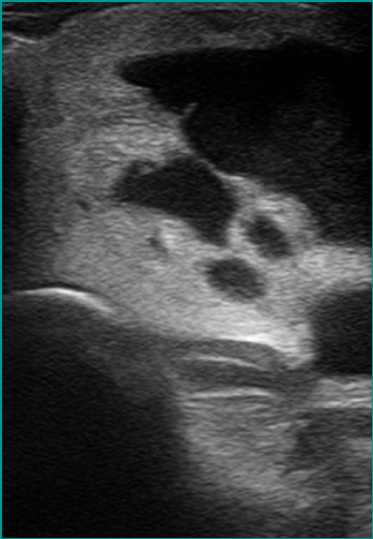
Thyroid ultrasound examination.
Image 1: B-mode.
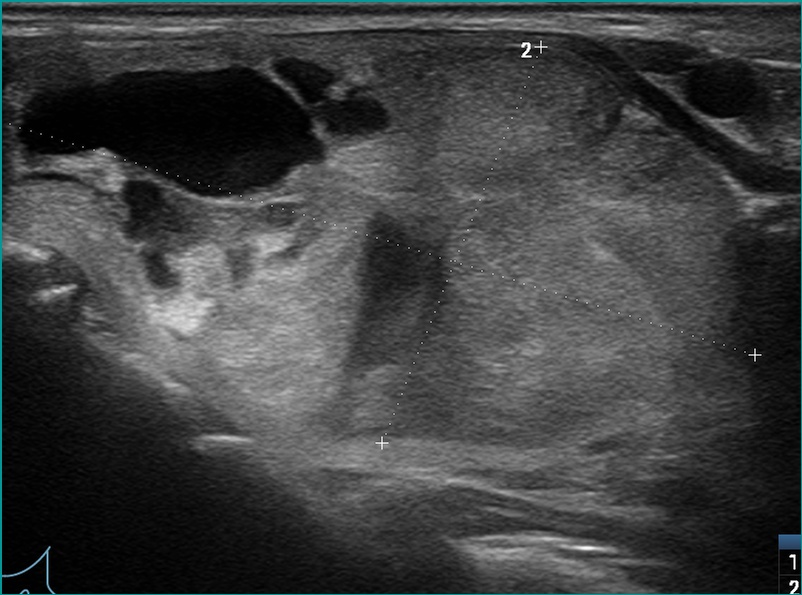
Image 2: B-mode, with calipers.
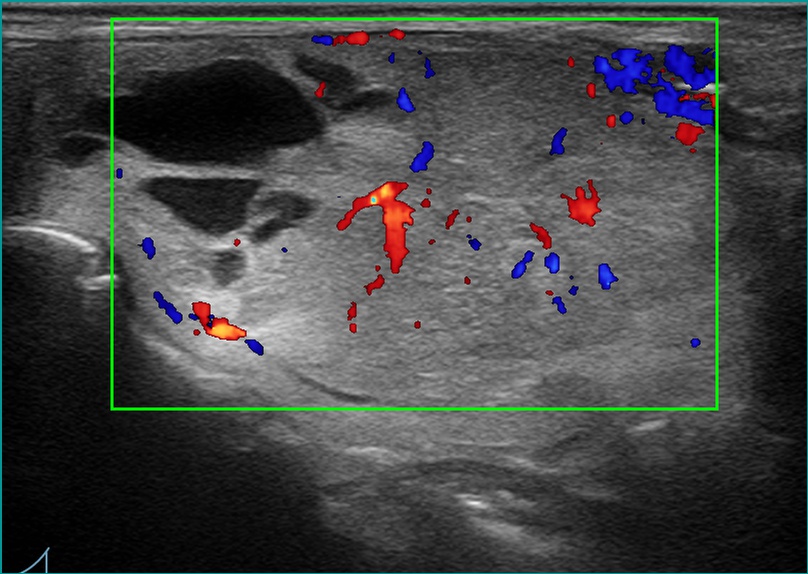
Image 3: Colour flow Doppler, longitudinal.
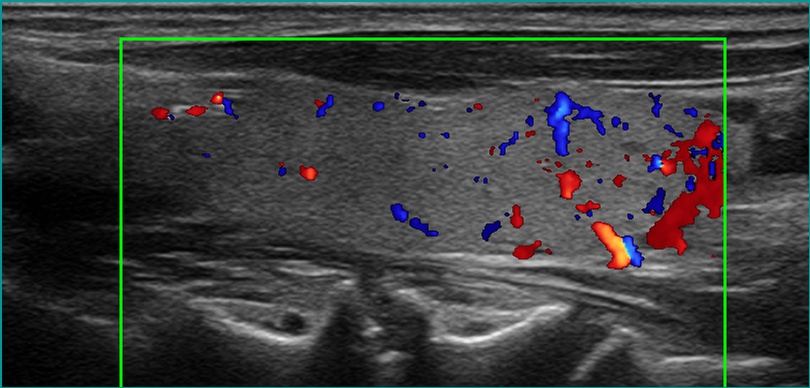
Image 4: Colour flow Doppler, longitudinal.
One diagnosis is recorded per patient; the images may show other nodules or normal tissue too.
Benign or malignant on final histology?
Benign.